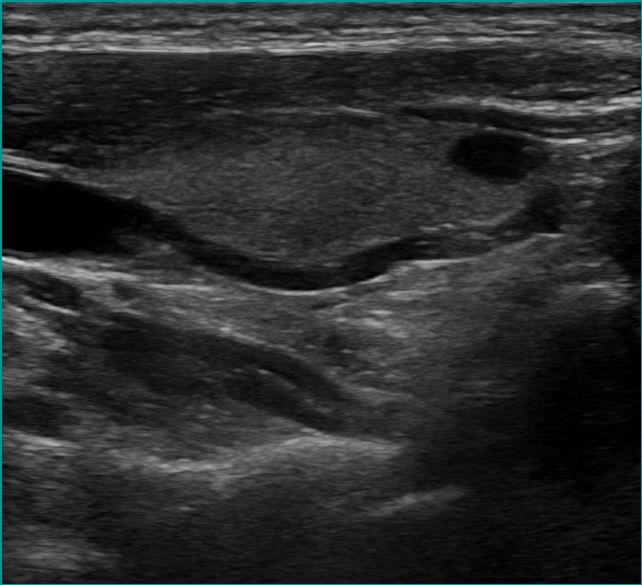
Ultrasound of the thyroid and neck.
Image 1: Grey-scale, longitudinal.
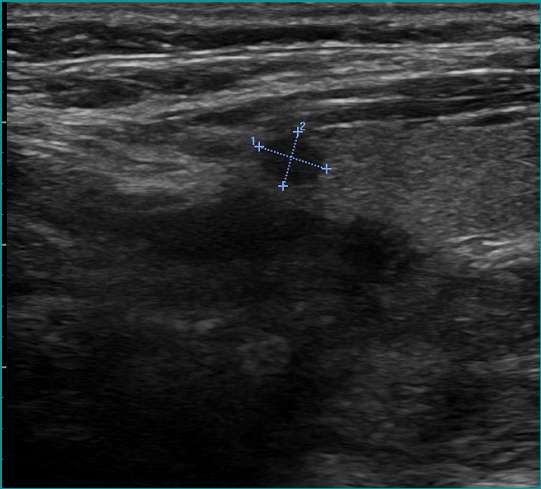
Image 2: Grey-scale, with calipers.
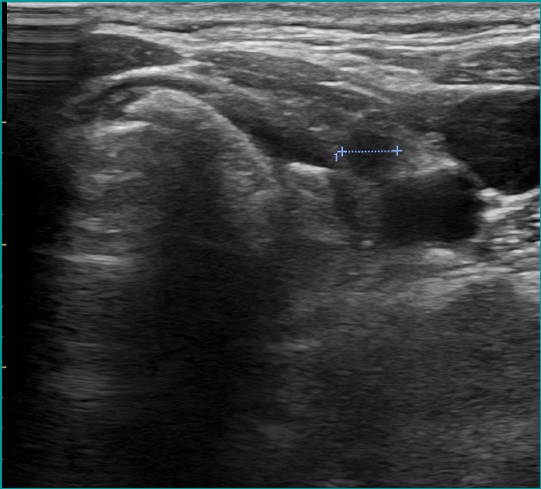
Image 3: Grey-scale, transverse, with calipers.
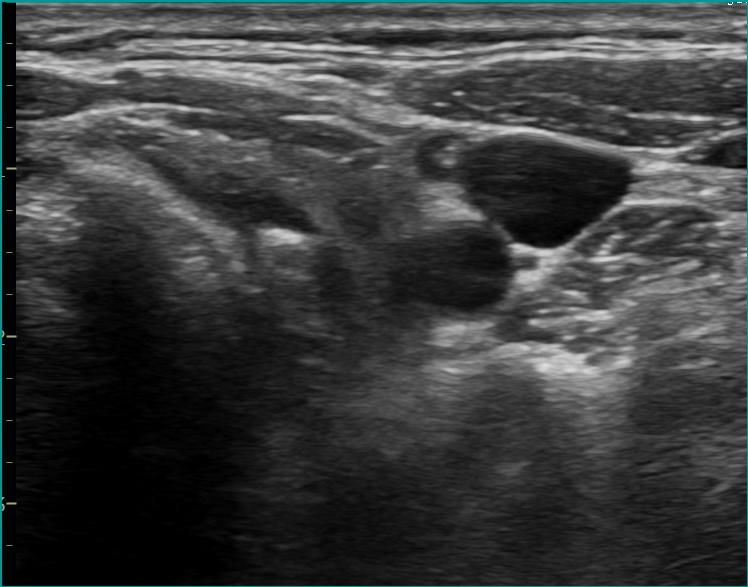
Image 4: Grey-scale, transverse.
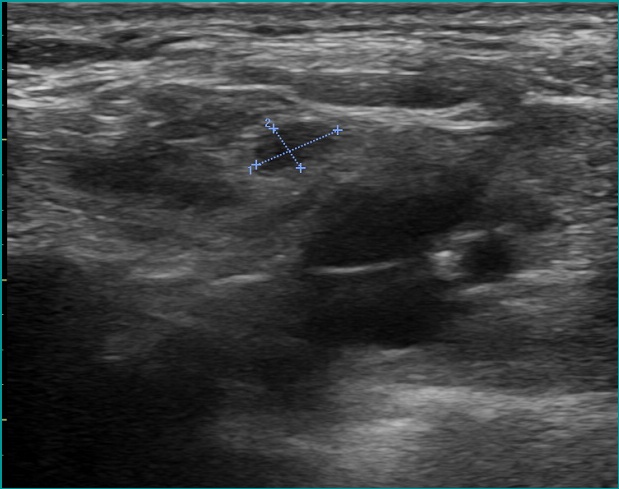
Image 5: Grey-scale, with calipers.
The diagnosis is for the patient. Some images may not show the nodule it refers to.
The thyroid tissue removed at surgery was malignant on histology.